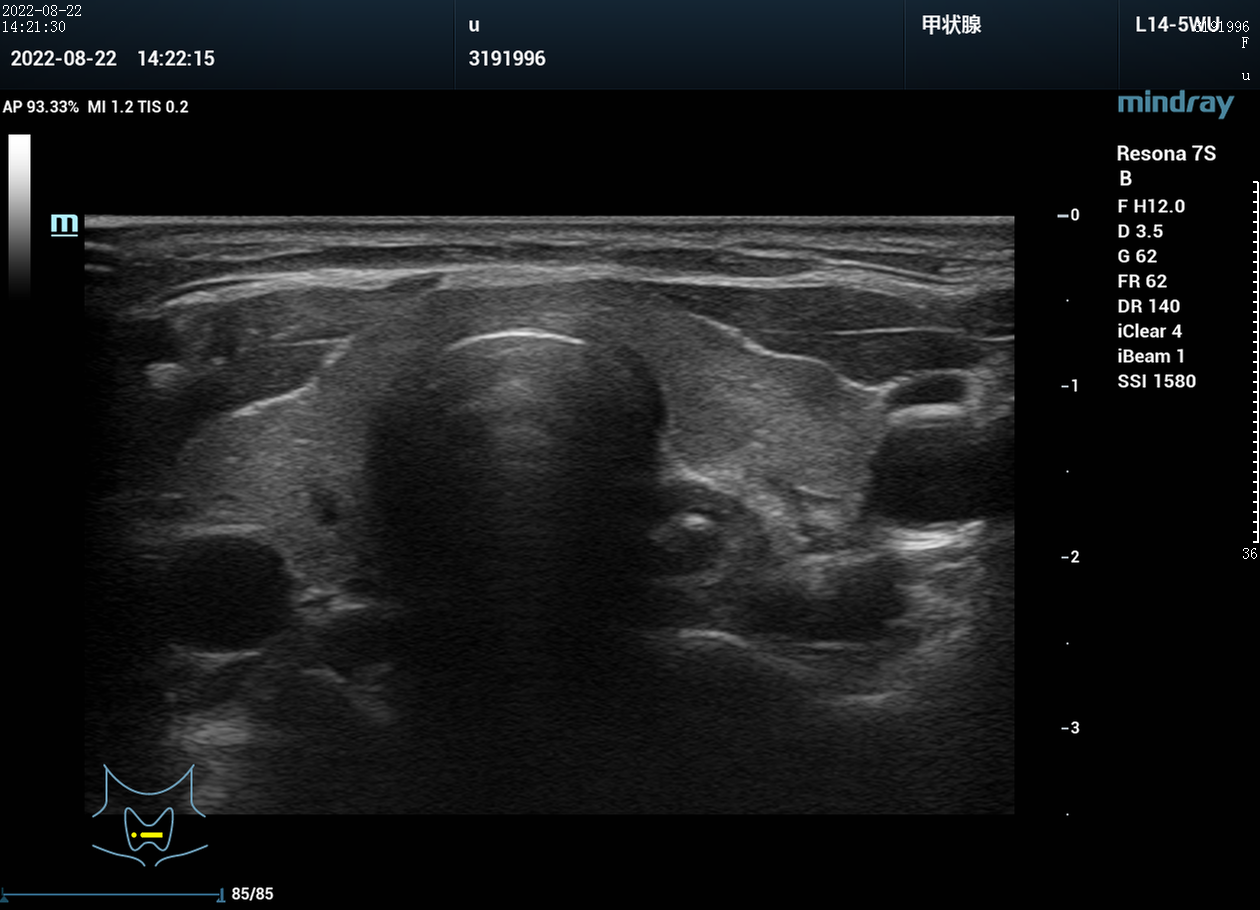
Thyroid and neck sonography.
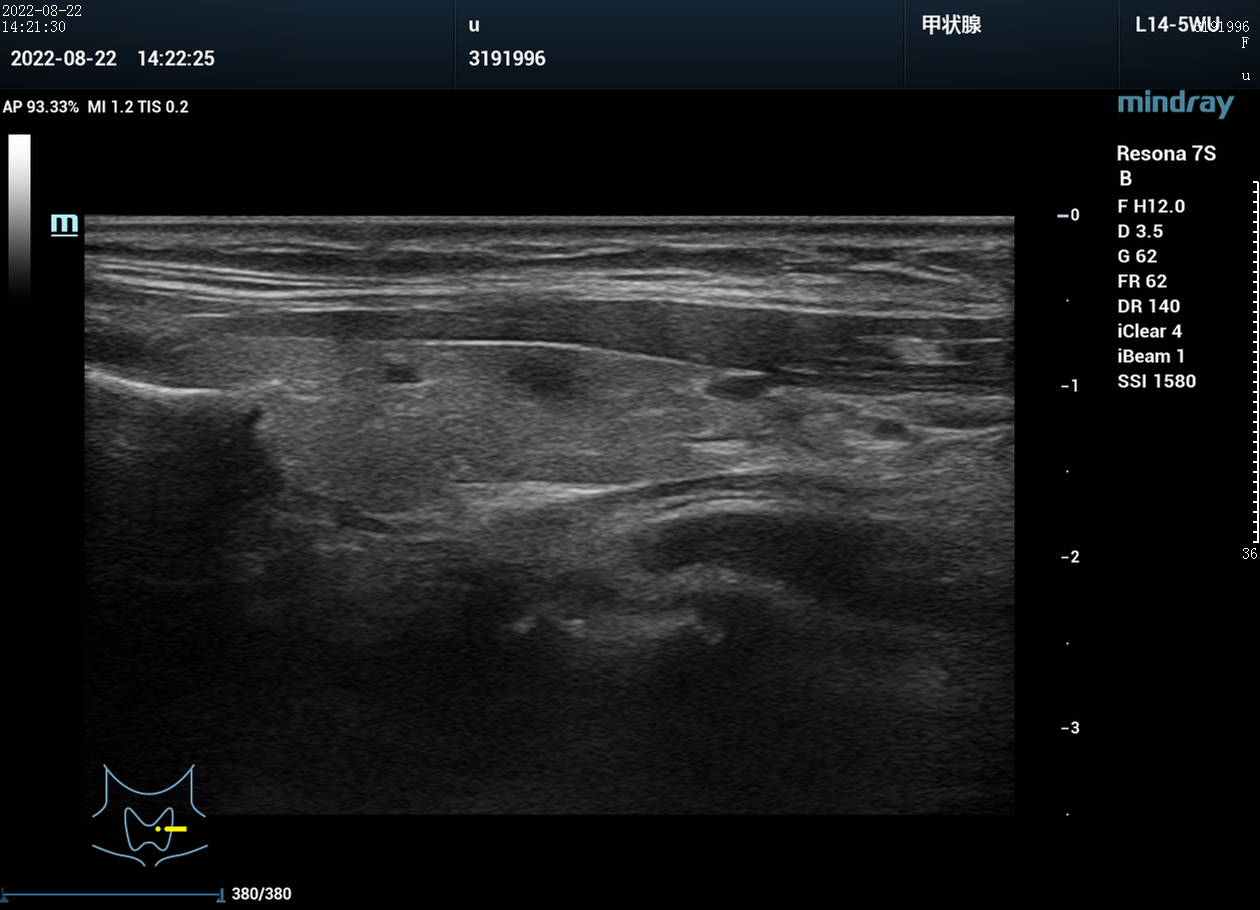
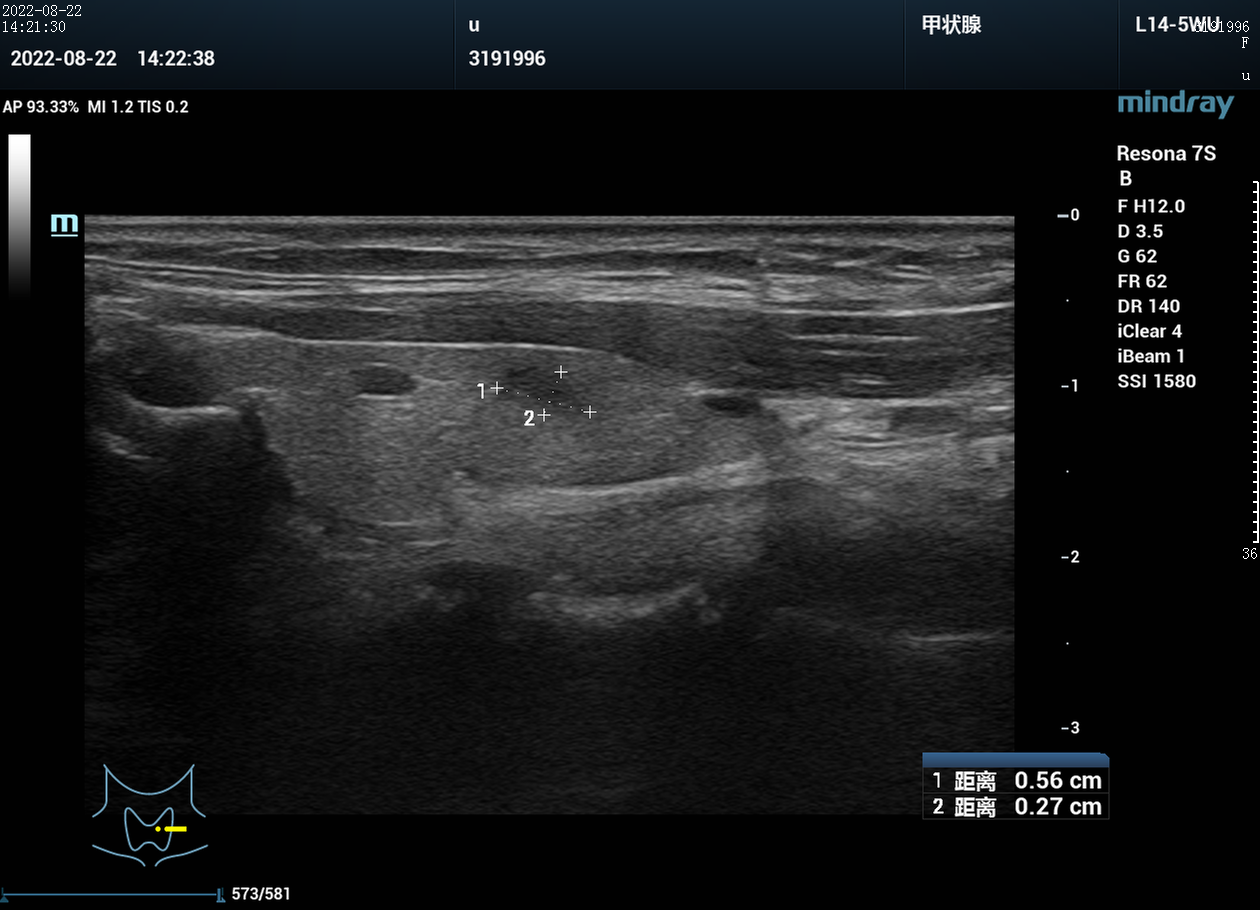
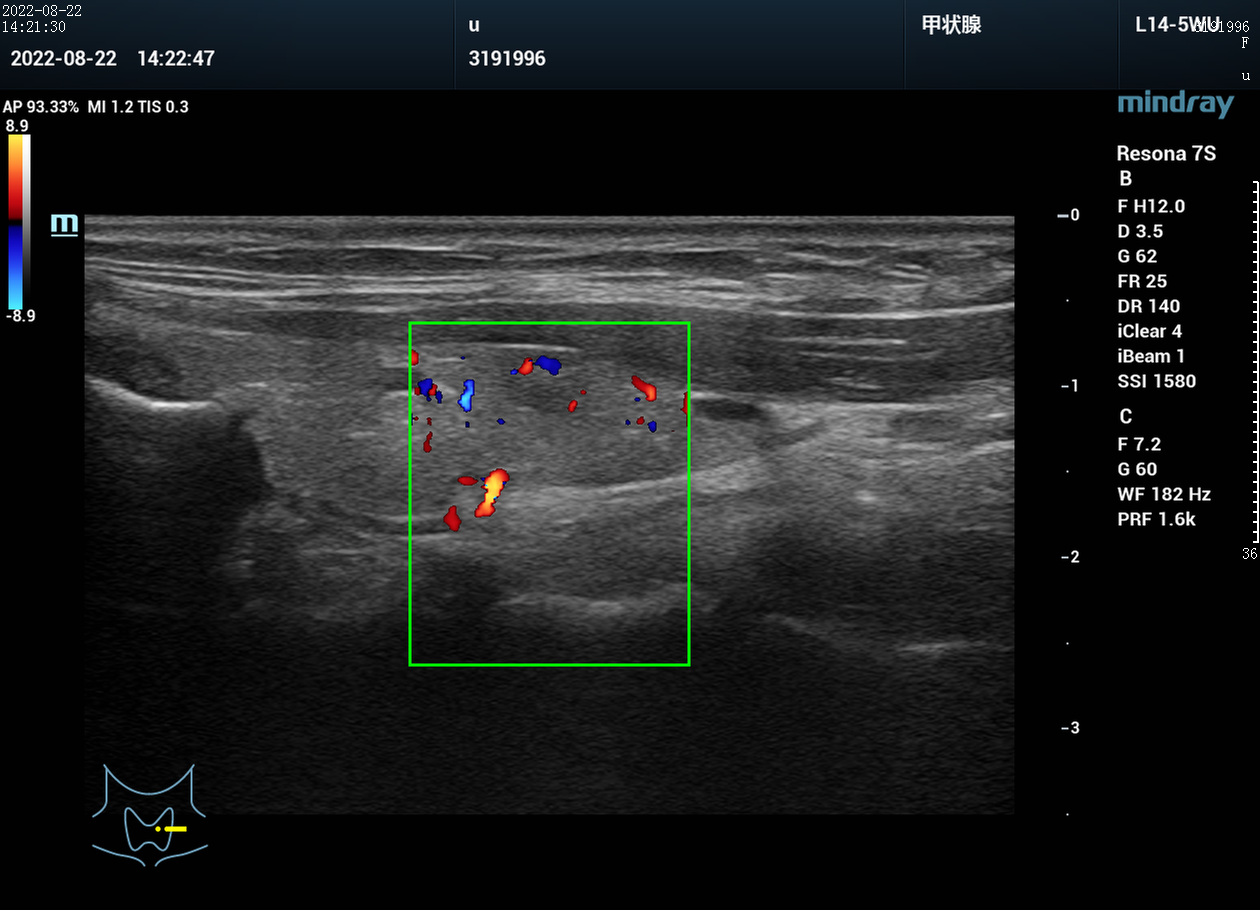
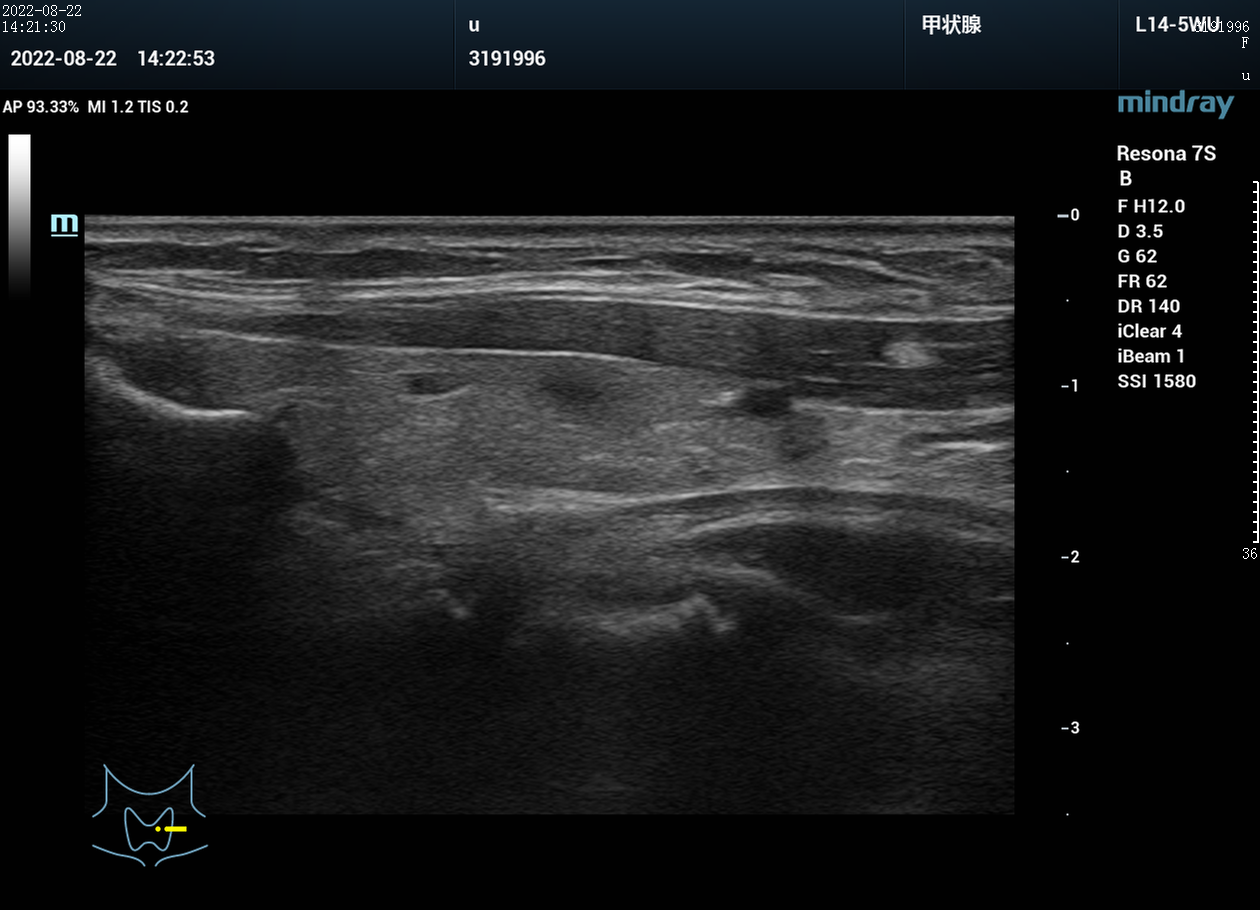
B-mode: images 1, 2, 3 and 5. Colour Doppler: image 4. Transverse: image 1. Calipers are placed on image 3.
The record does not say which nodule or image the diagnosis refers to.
Final histological diagnosis after thyroidectomy: benign.